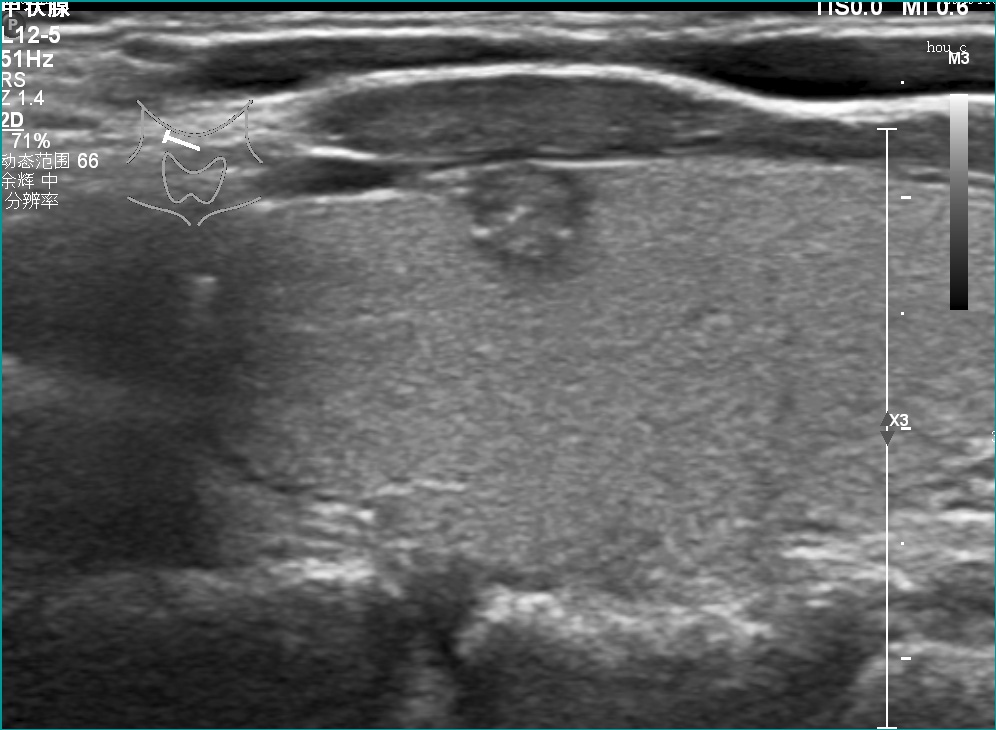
Neck ultrasound for thyroid disease.
Image 1: B-mode.
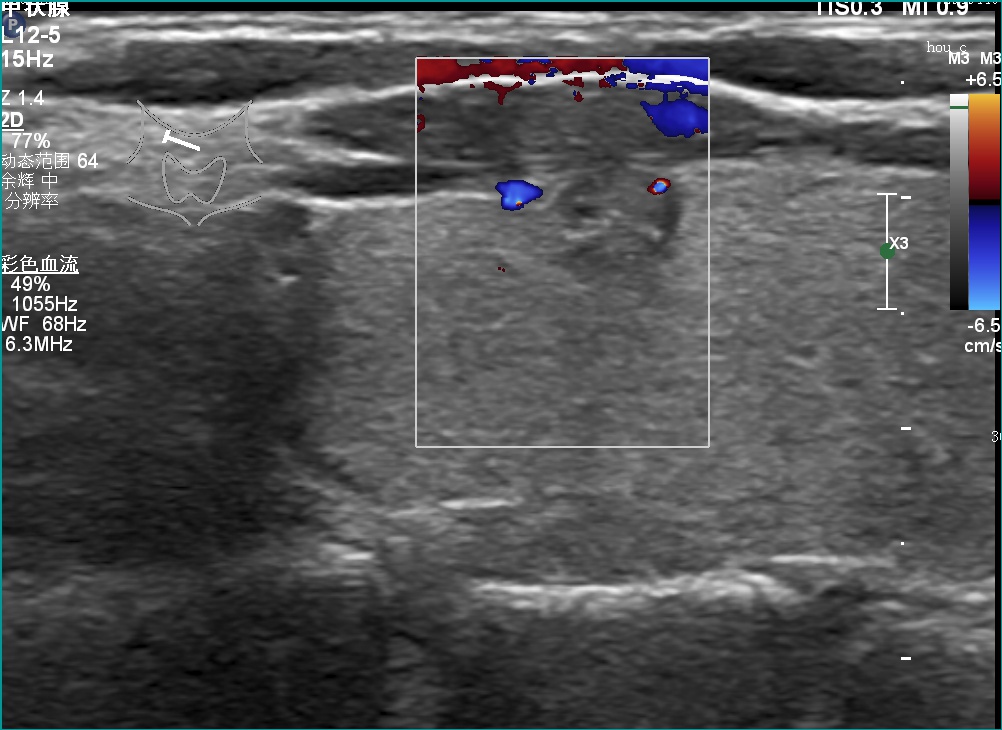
Image 2: Colour Doppler.
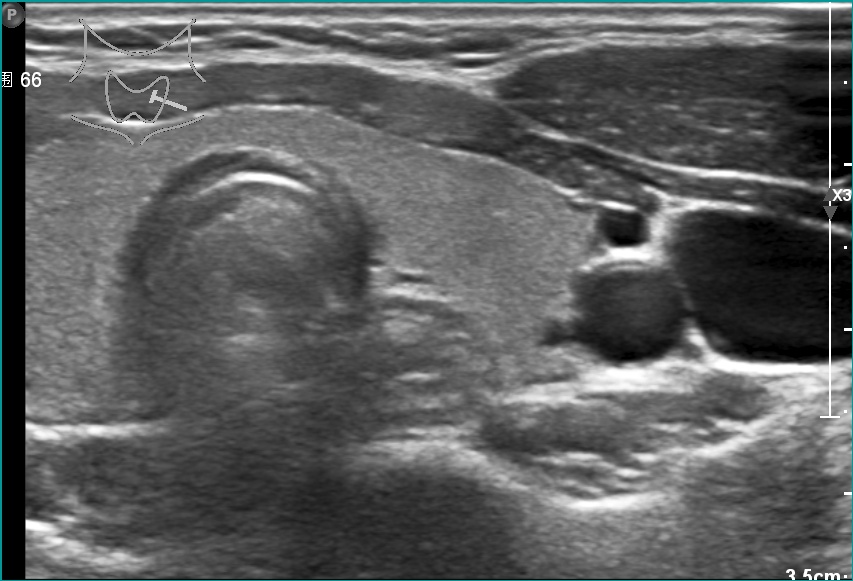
Image 3: B-mode, transverse.
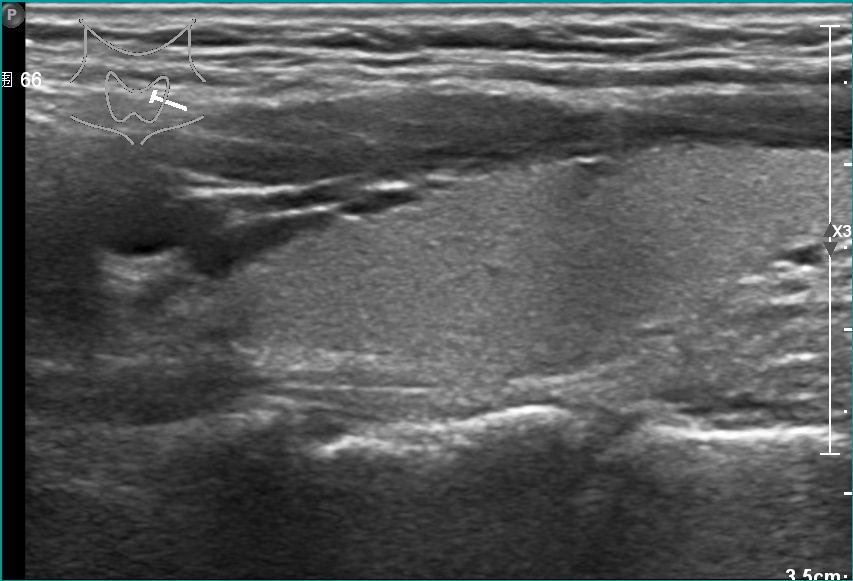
Image 4: B-mode.
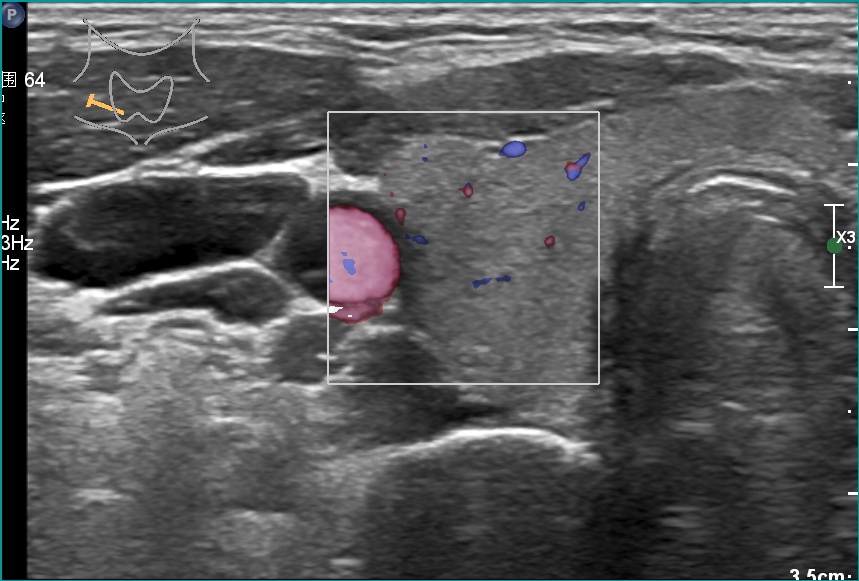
Image 5: Doppler.
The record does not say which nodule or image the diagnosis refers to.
Postoperative pathology: malignant.